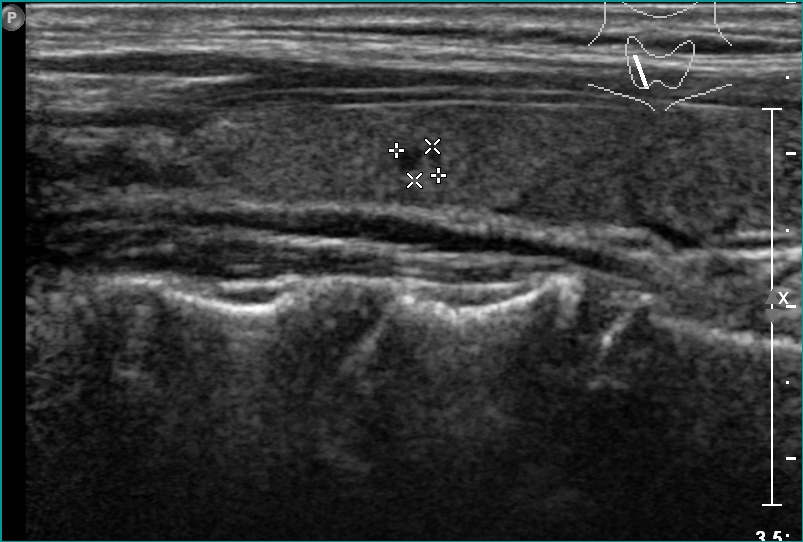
Ultrasound of the thyroid and neck.
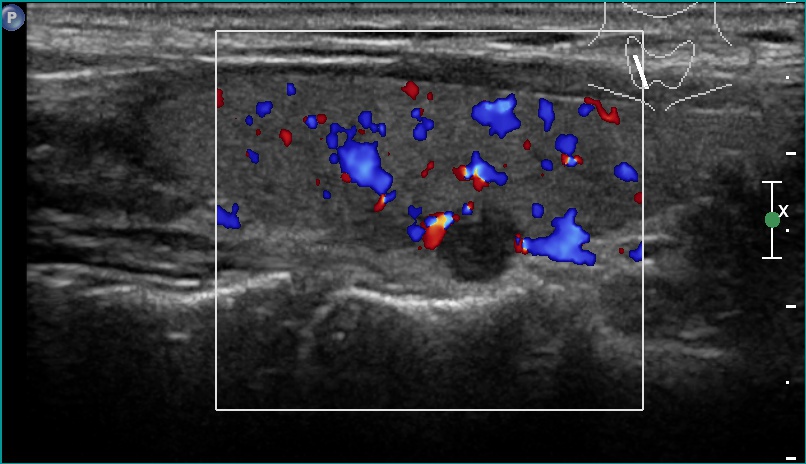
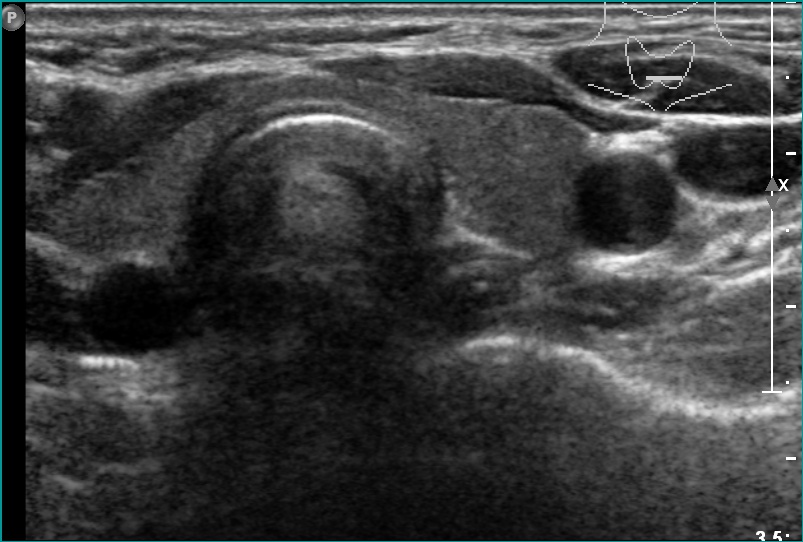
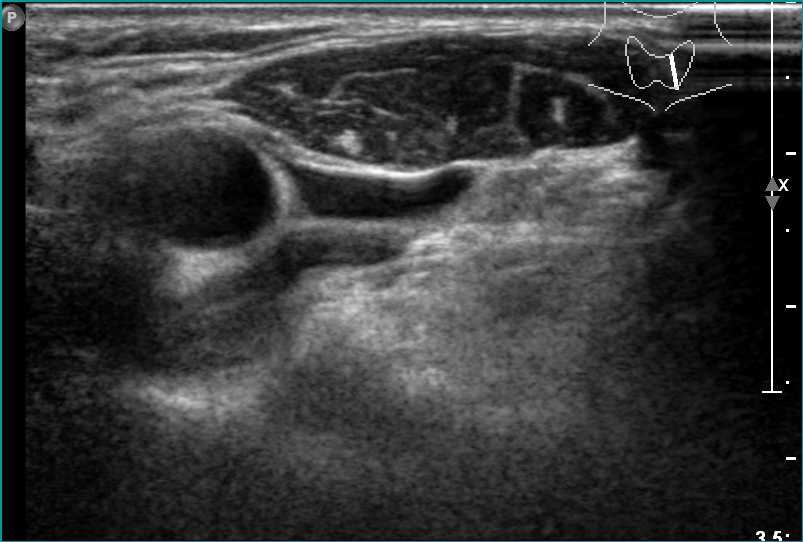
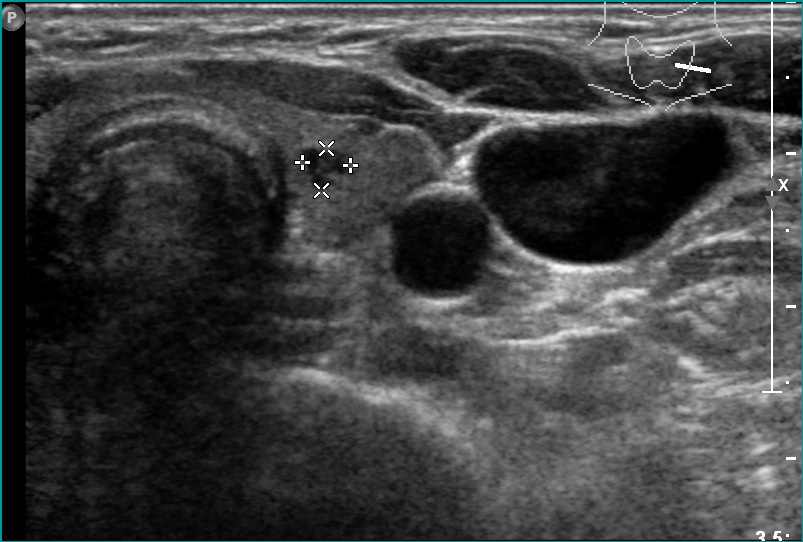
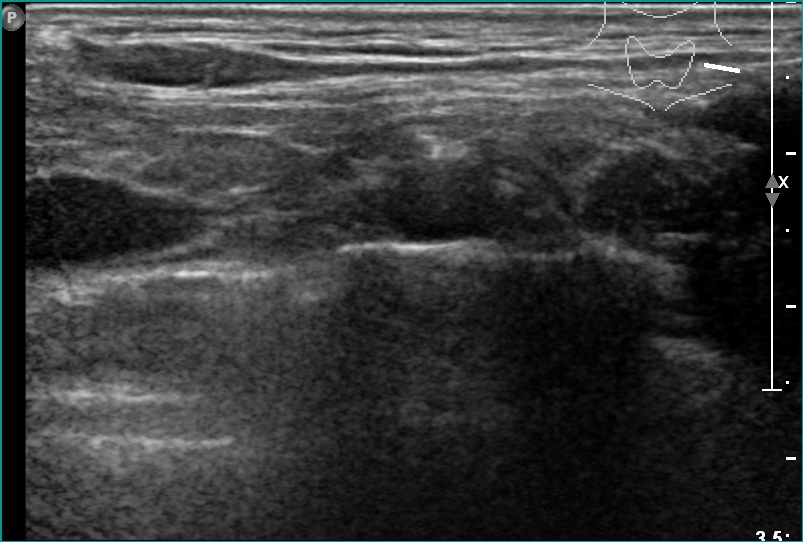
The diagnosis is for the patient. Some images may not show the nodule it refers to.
{"images": [{"image": 1, "mode": "B-mode", "plane": "longitudinal", "calipers": true}, {"image": 2, "mode": "colour Doppler", "plane": "longitudinal", "calipers": false}, {"image": 3, "mode": "B-mode", "plane": "transverse", "calipers": false}, {"image": 4, "mode": "B-mode", "plane": null, "calipers": false}, {"image": 5, "mode": "B-mode", "plane": null, "calipers": true}, {"image": 6, "mode": "B-mode", "plane": null, "calipers": false}], "surgical_pathology": "malignant"}